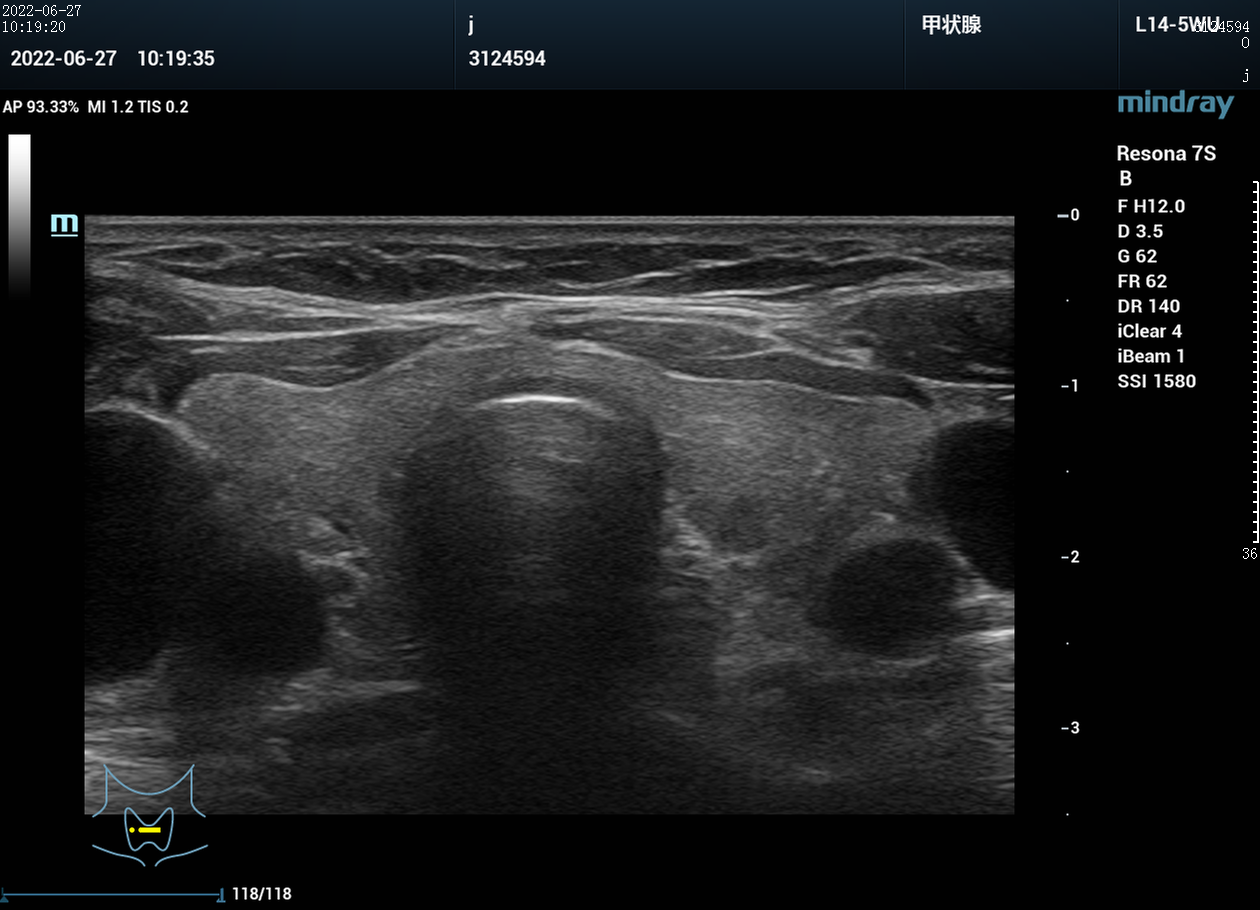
Thyroid ultrasound examination, with neck views.
Image 1: Grey-scale, transverse.
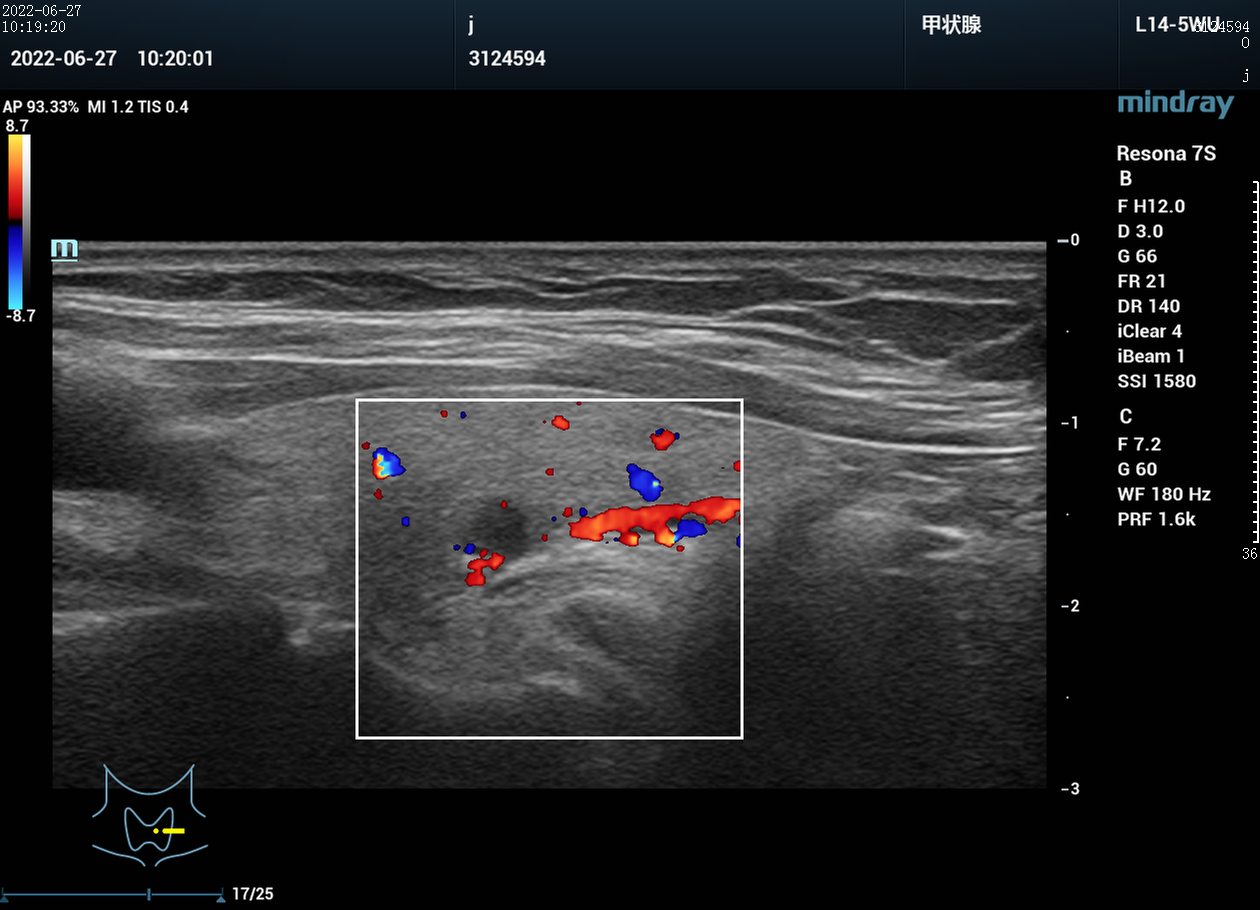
Image 2: Colour Doppler.
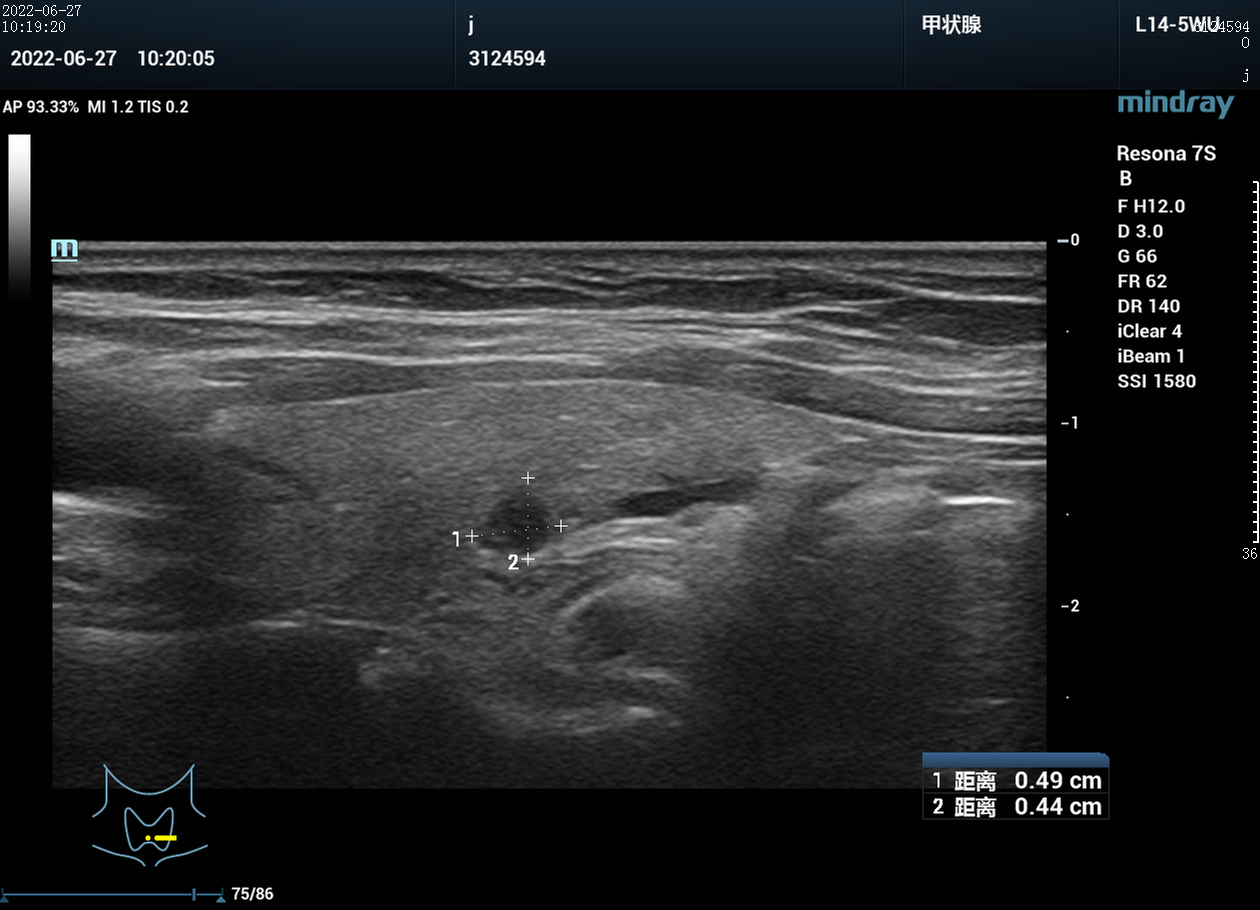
Image 3: Grey-scale, with calipers.
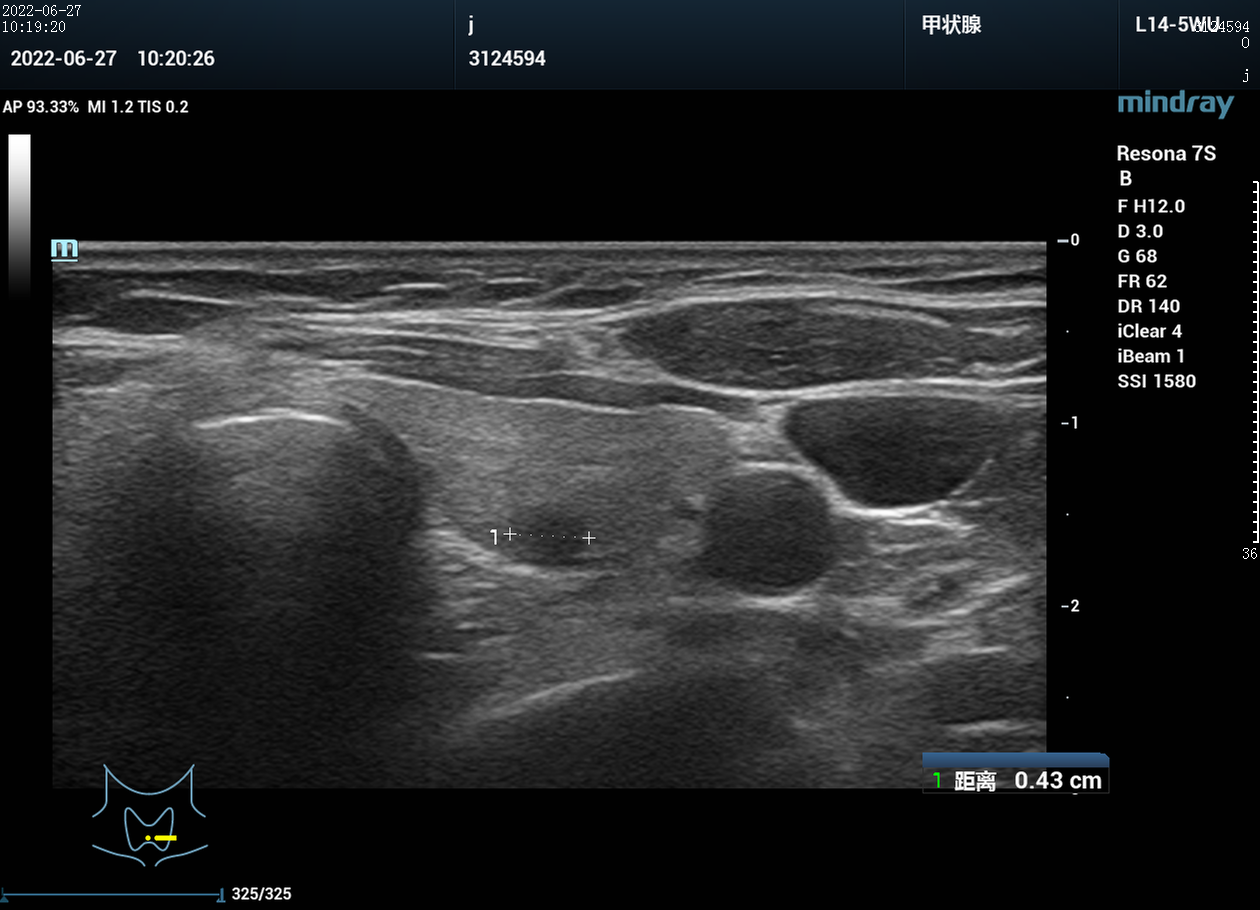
Image 4: Grey-scale, with calipers.
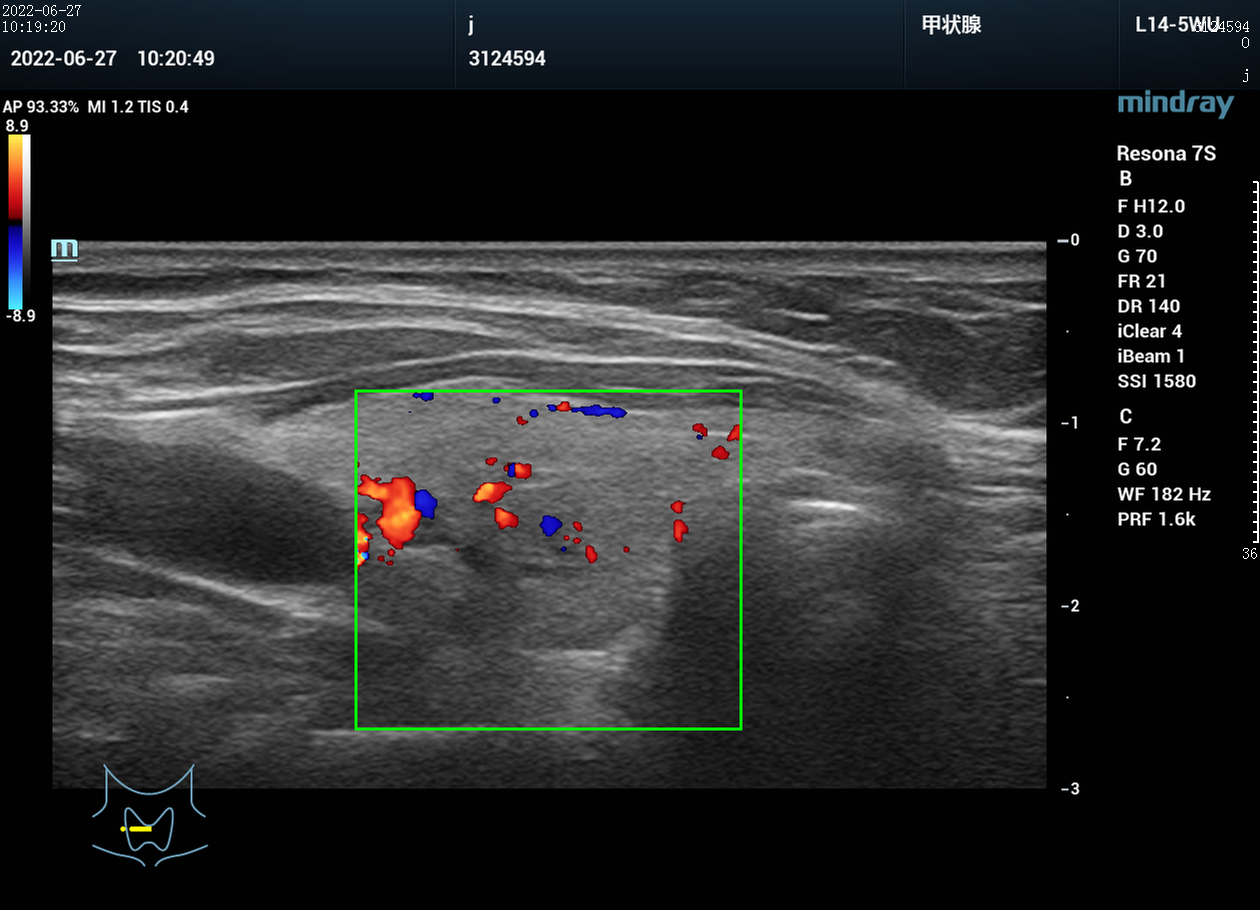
Image 5: Colour Doppler, transverse.
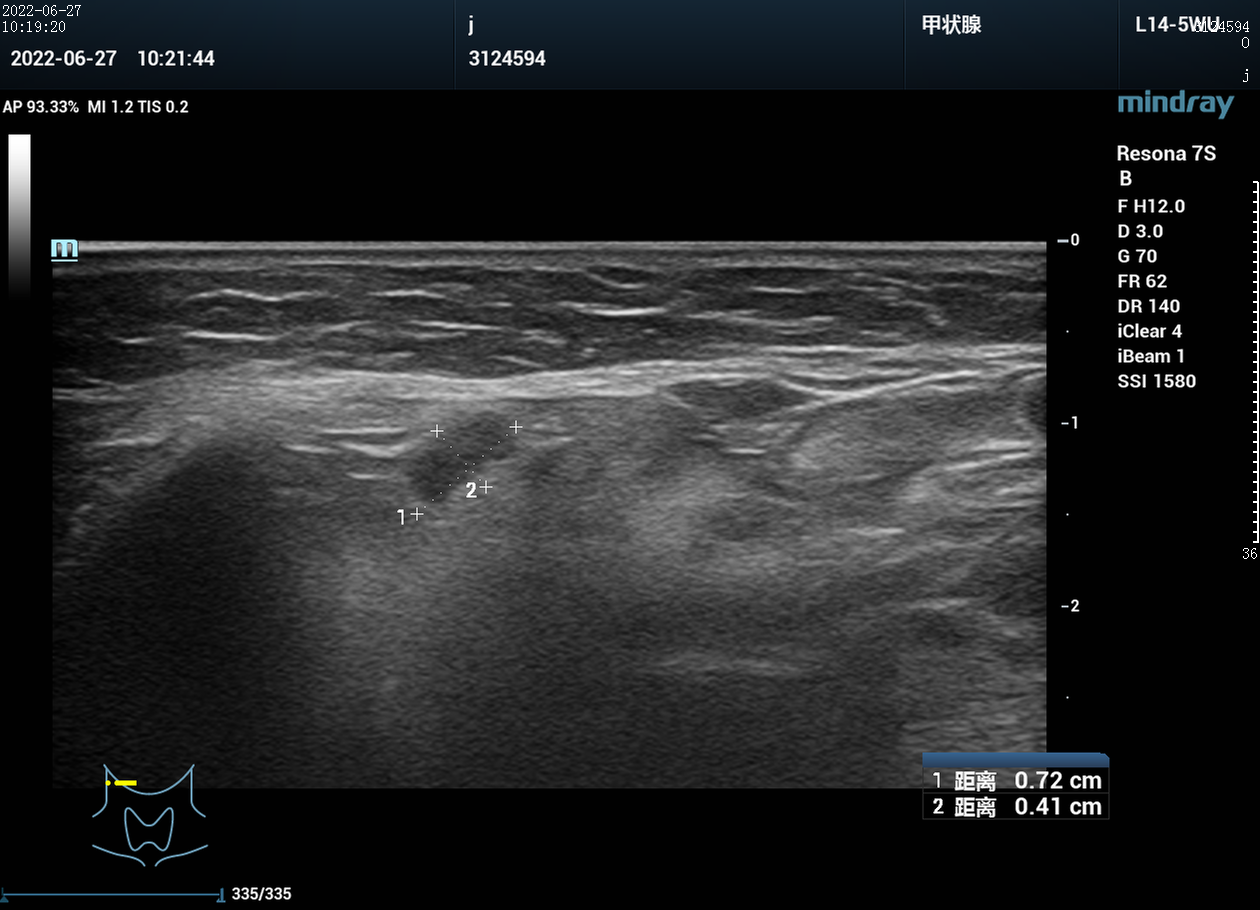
Image 6: Grey-scale, with calipers.
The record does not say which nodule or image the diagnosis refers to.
Pathology after thyroid surgery: benign.